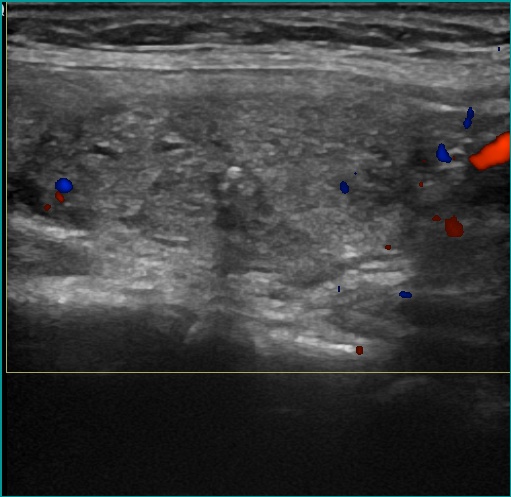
Thyroid ultrasound examination, with neck views.
Image 1: Colour flow Doppler.
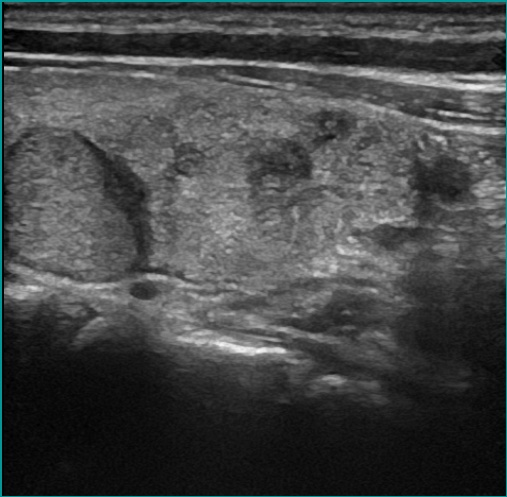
Image 2: B-mode, longitudinal.
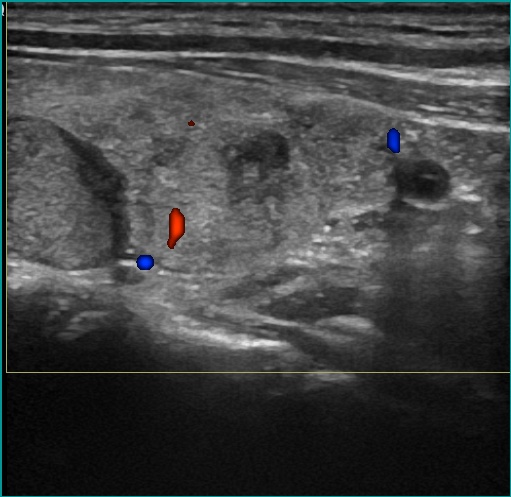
Image 3: Colour flow Doppler.
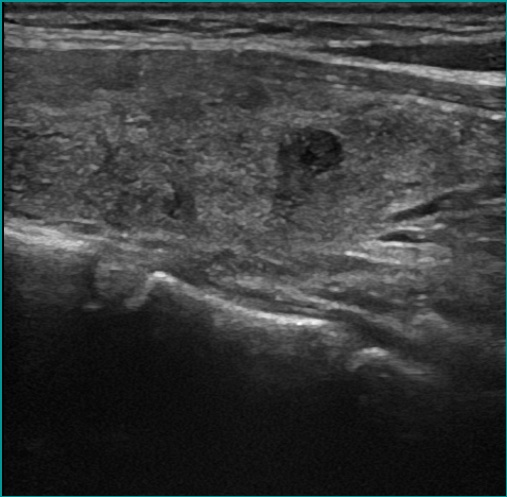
Image 4: B-mode, longitudinal.
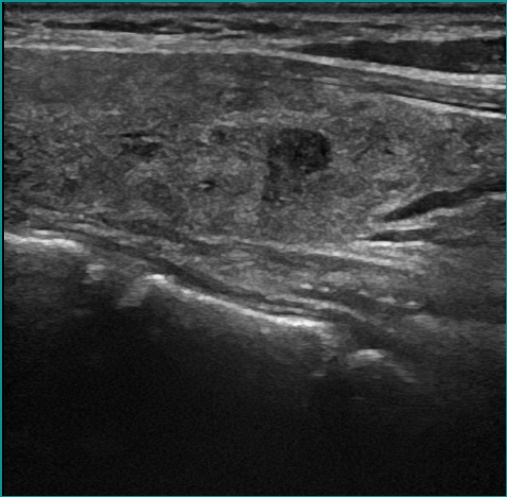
Image 5: B-mode, longitudinal.
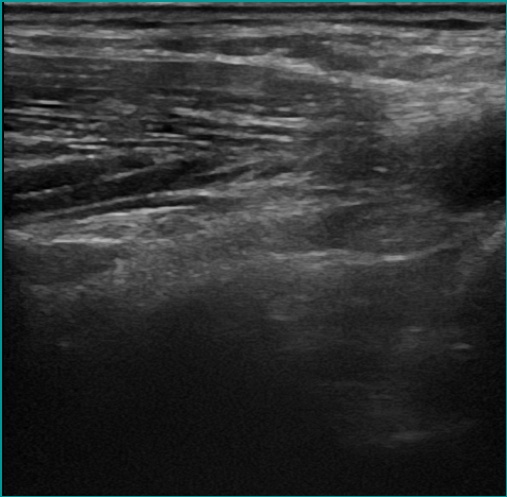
Image 6: B-mode.
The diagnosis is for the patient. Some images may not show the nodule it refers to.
Pathology after thyroid surgery: malignant.